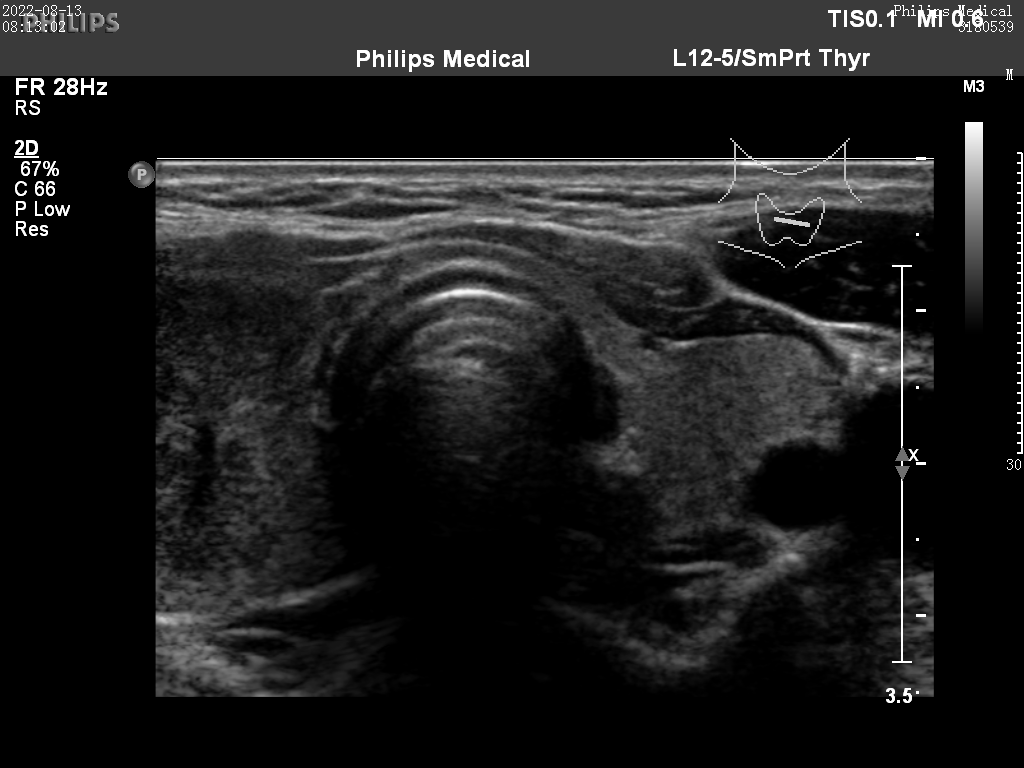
Neck ultrasound for thyroid disease.
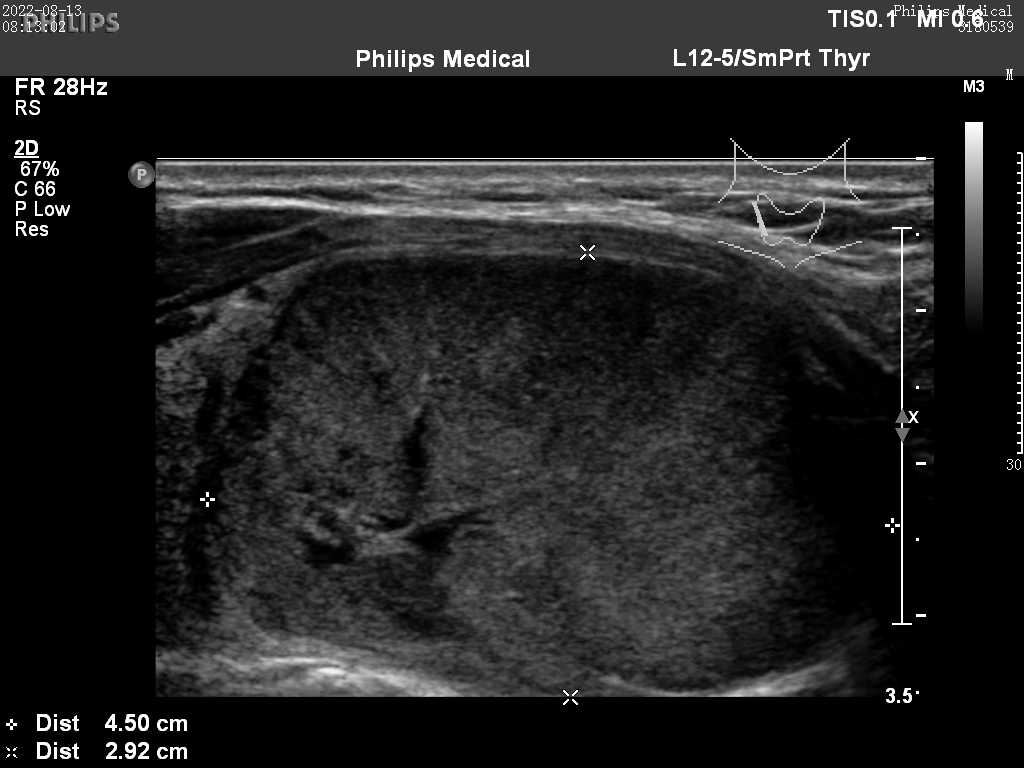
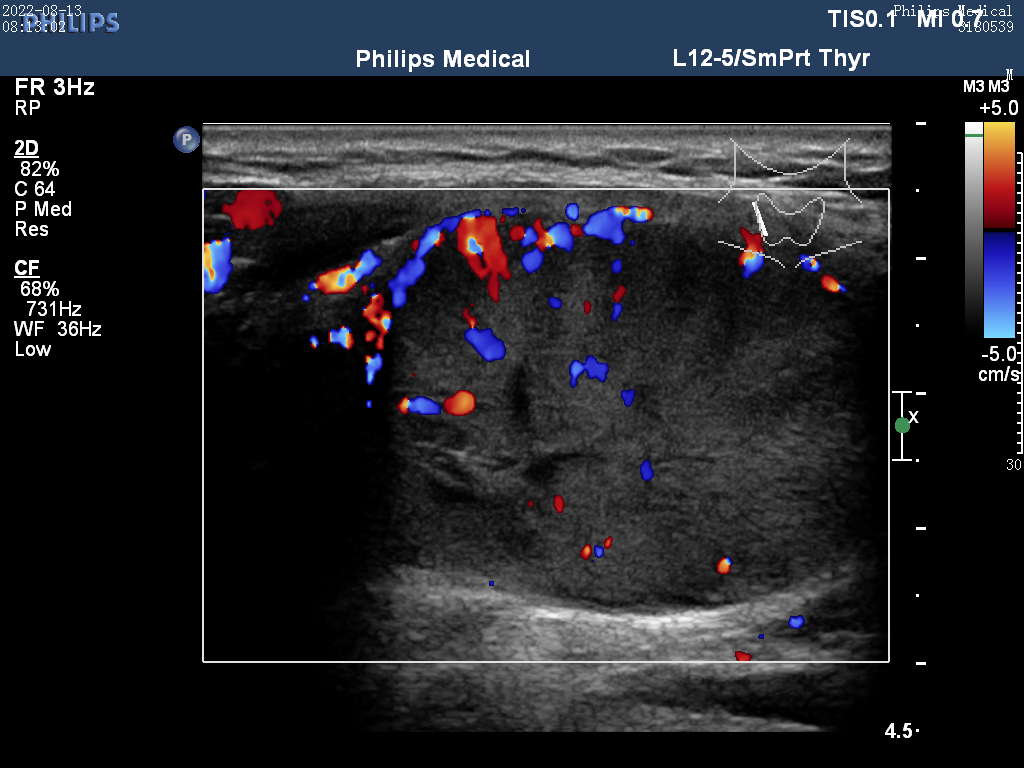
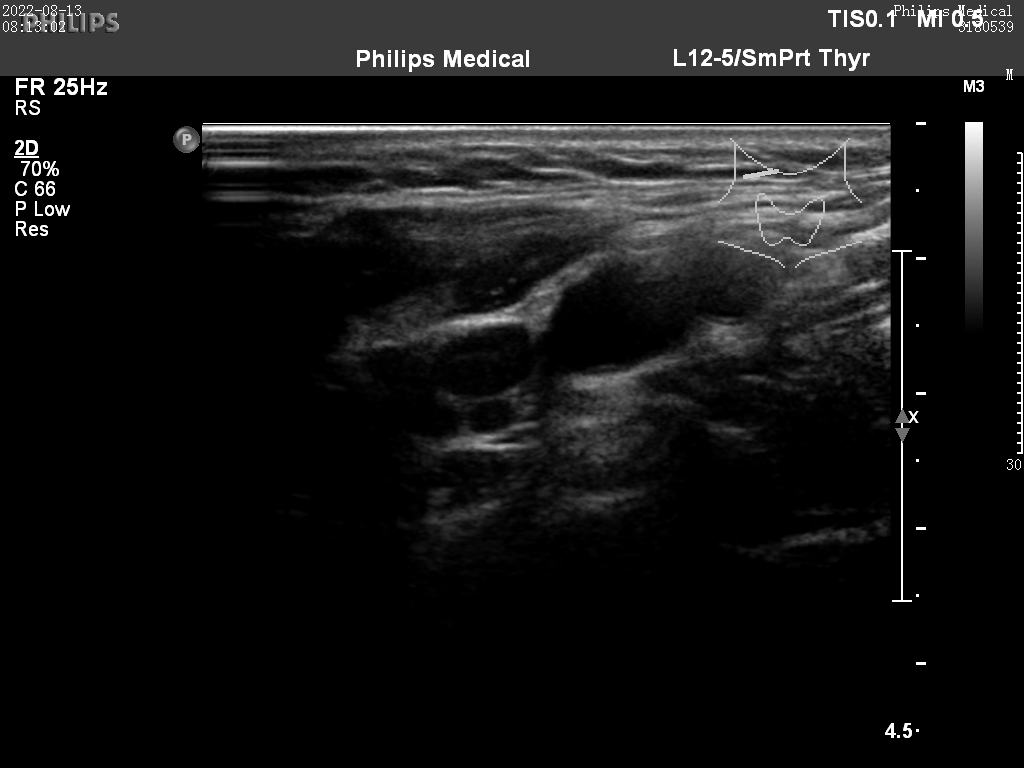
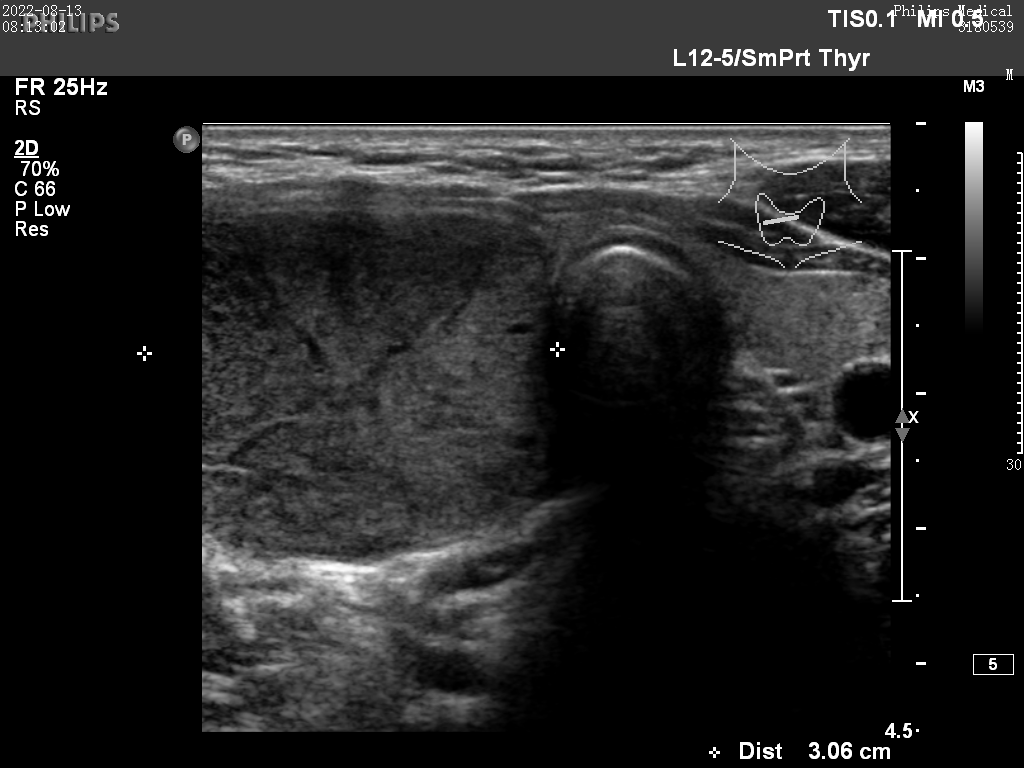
B-mode: images 1, 2, 4 and 5. Colour Doppler: image 3. Transverse: images 1 and 5. Longitudinal: image 2. Calipers are placed on images 2 and 5.
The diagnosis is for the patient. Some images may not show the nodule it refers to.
Pathology outcome: benign.